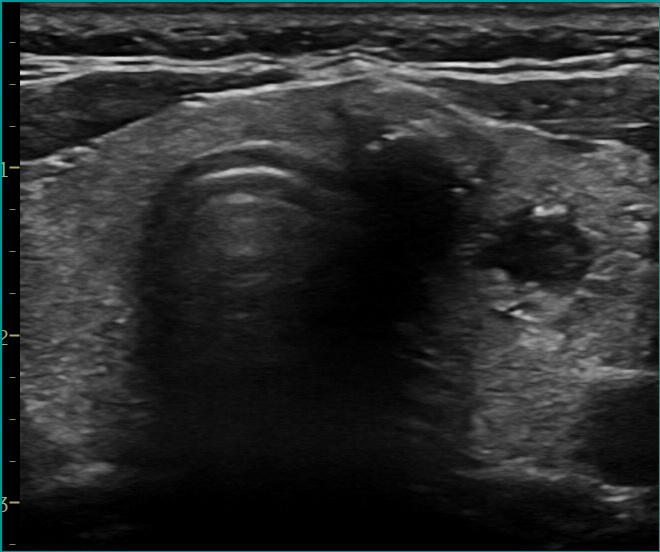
Thyroid and neck sonography.
Image 1: Grey-scale, transverse.
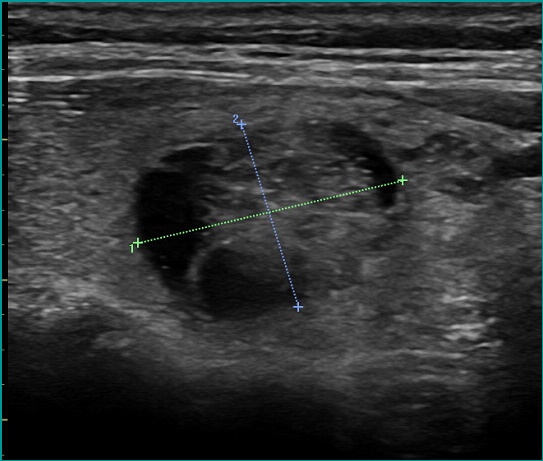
Image 2: Grey-scale, with calipers.
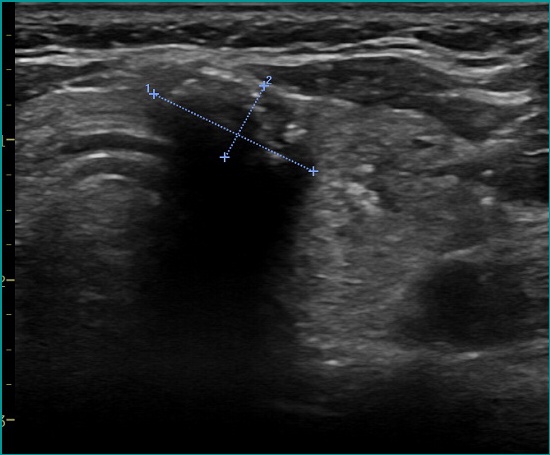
Image 3: Grey-scale, transverse, with calipers.
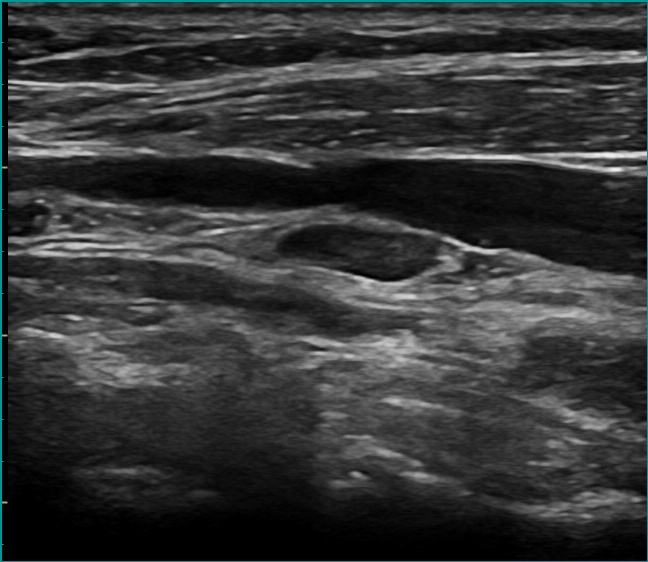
Image 4: Grey-scale.
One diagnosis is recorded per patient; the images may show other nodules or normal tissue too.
Surgical histology: malignant.